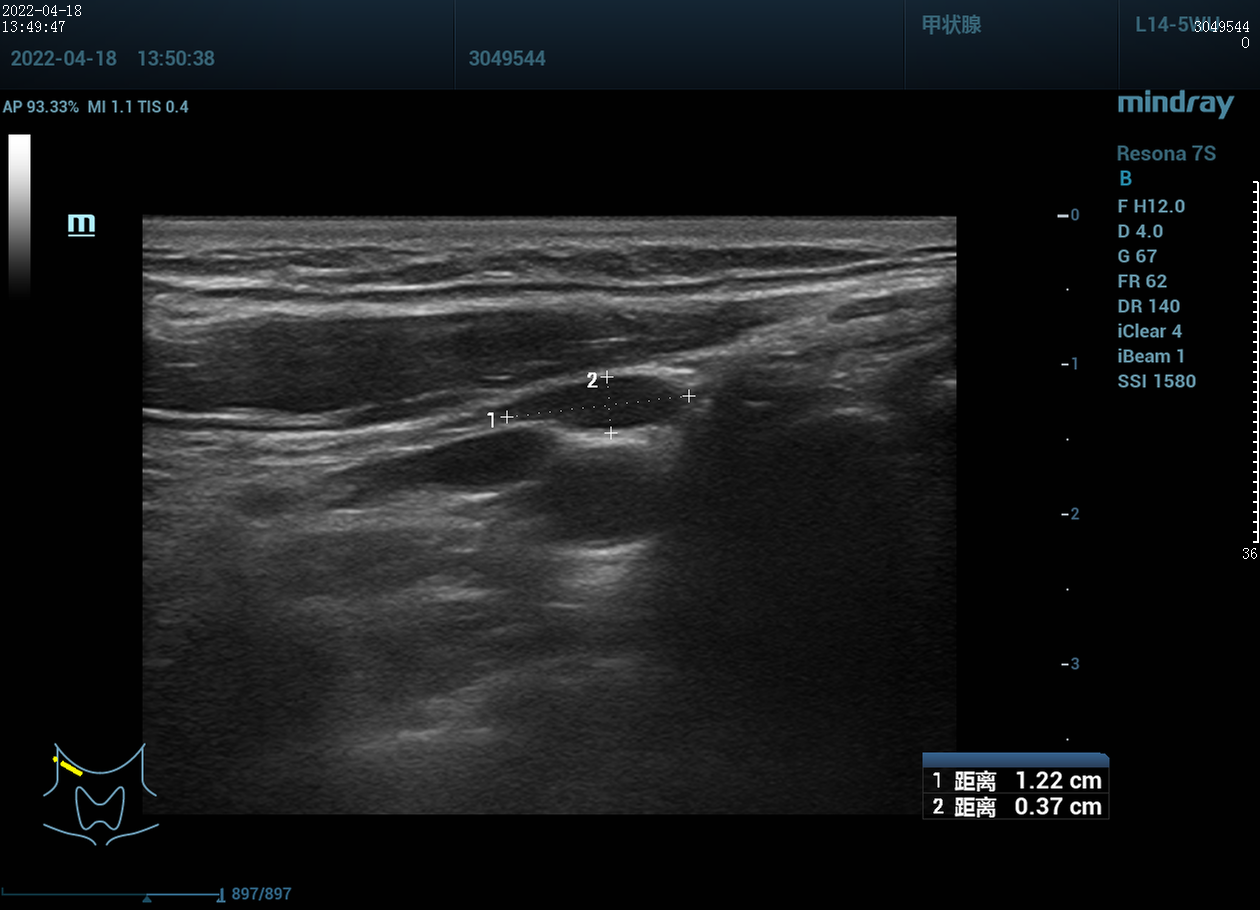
Thyroid and neck sonography.
Image 1: B-mode, with calipers.
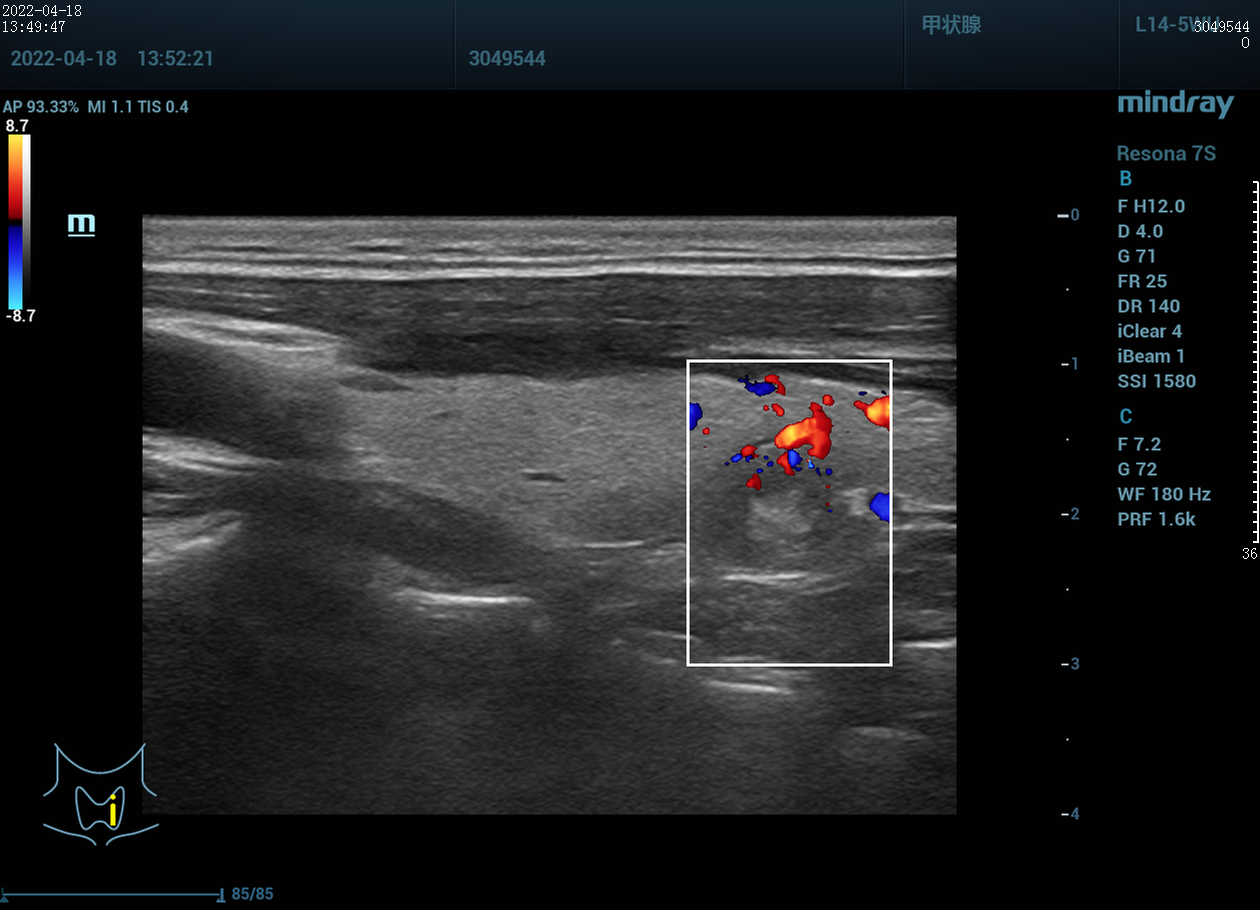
Image 2: Colour flow Doppler, longitudinal.
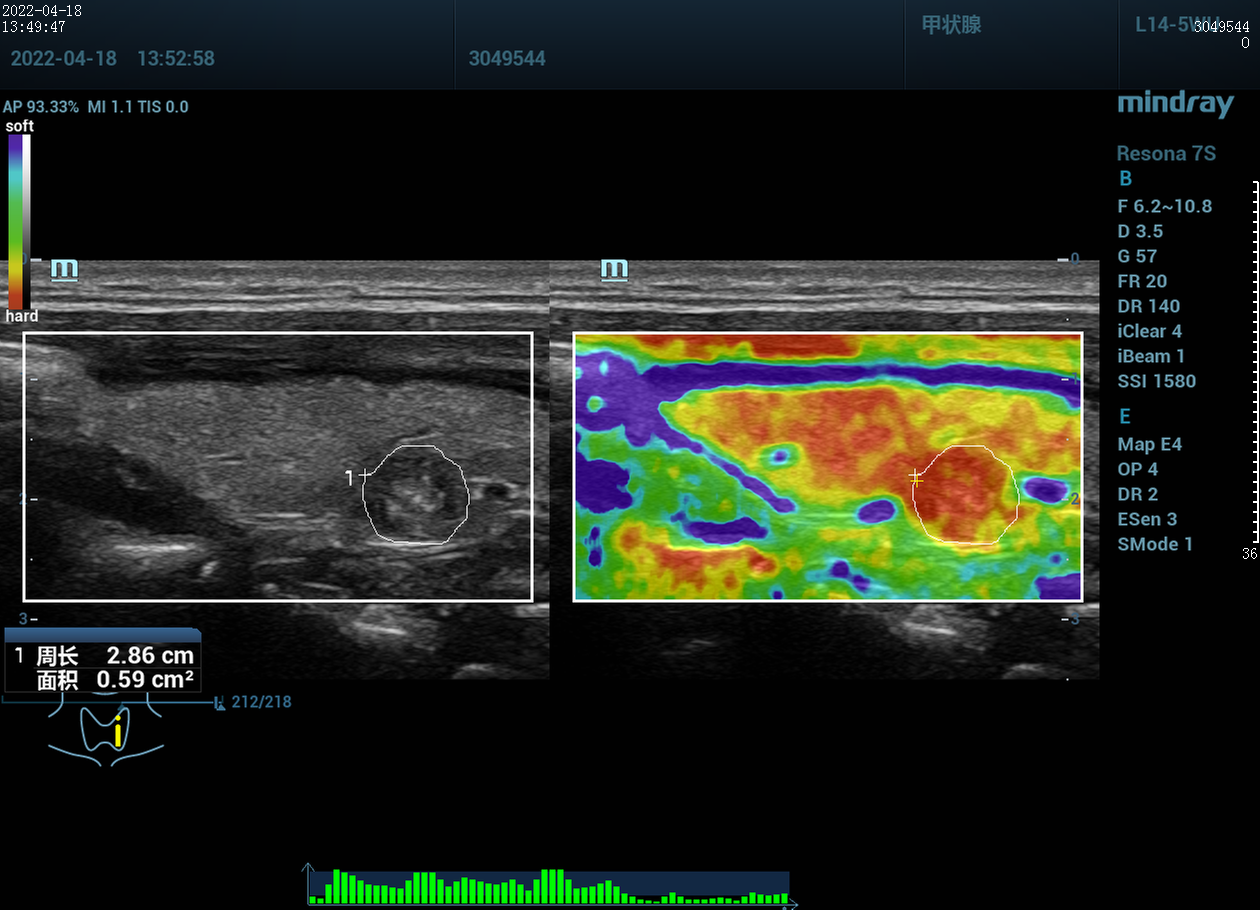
Image 3: Elastography beside B-mode, longitudinal, with calipers.
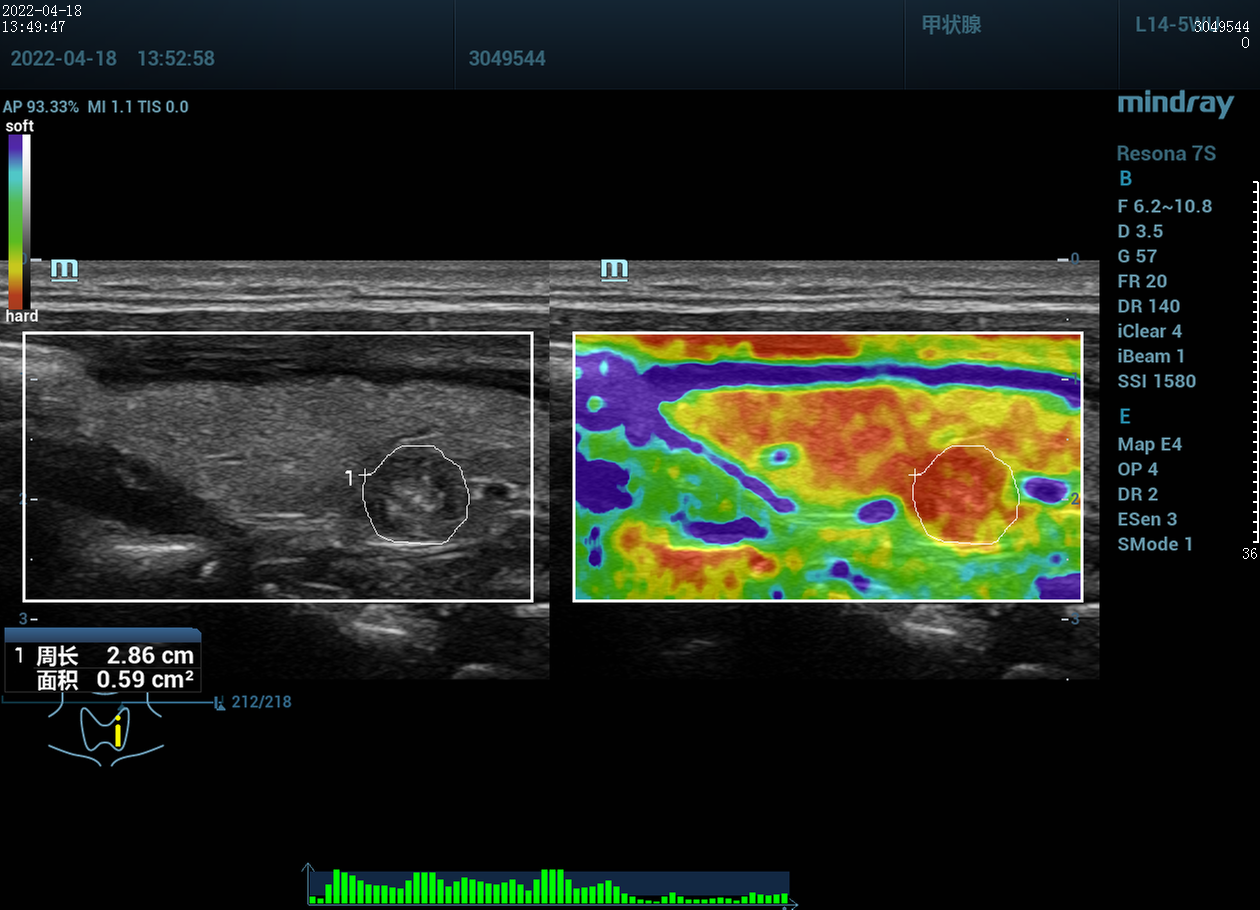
Image 4: Elastography beside B-mode, longitudinal, with calipers.
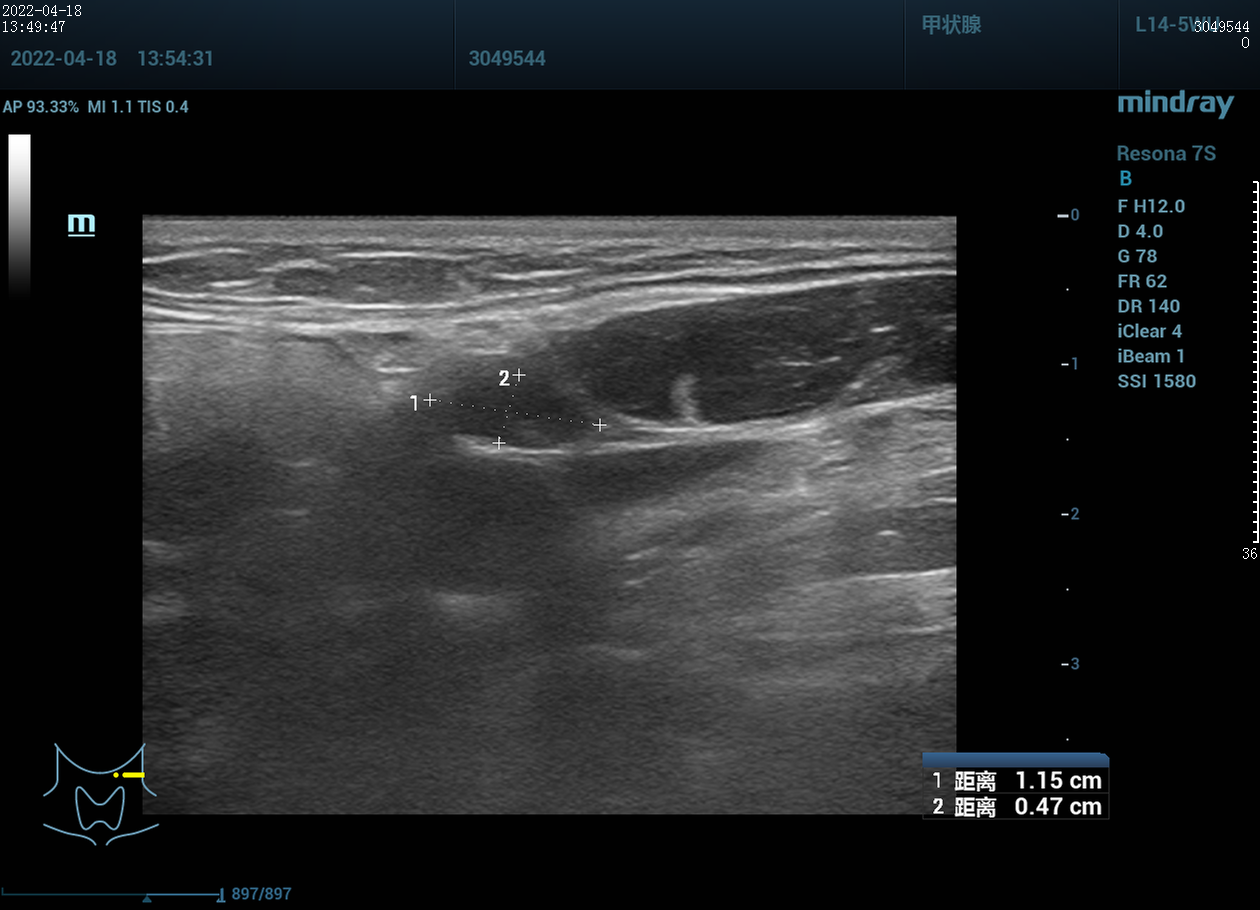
Image 5: B-mode, with calipers.
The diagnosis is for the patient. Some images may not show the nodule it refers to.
Histology (surgical specimen): benign.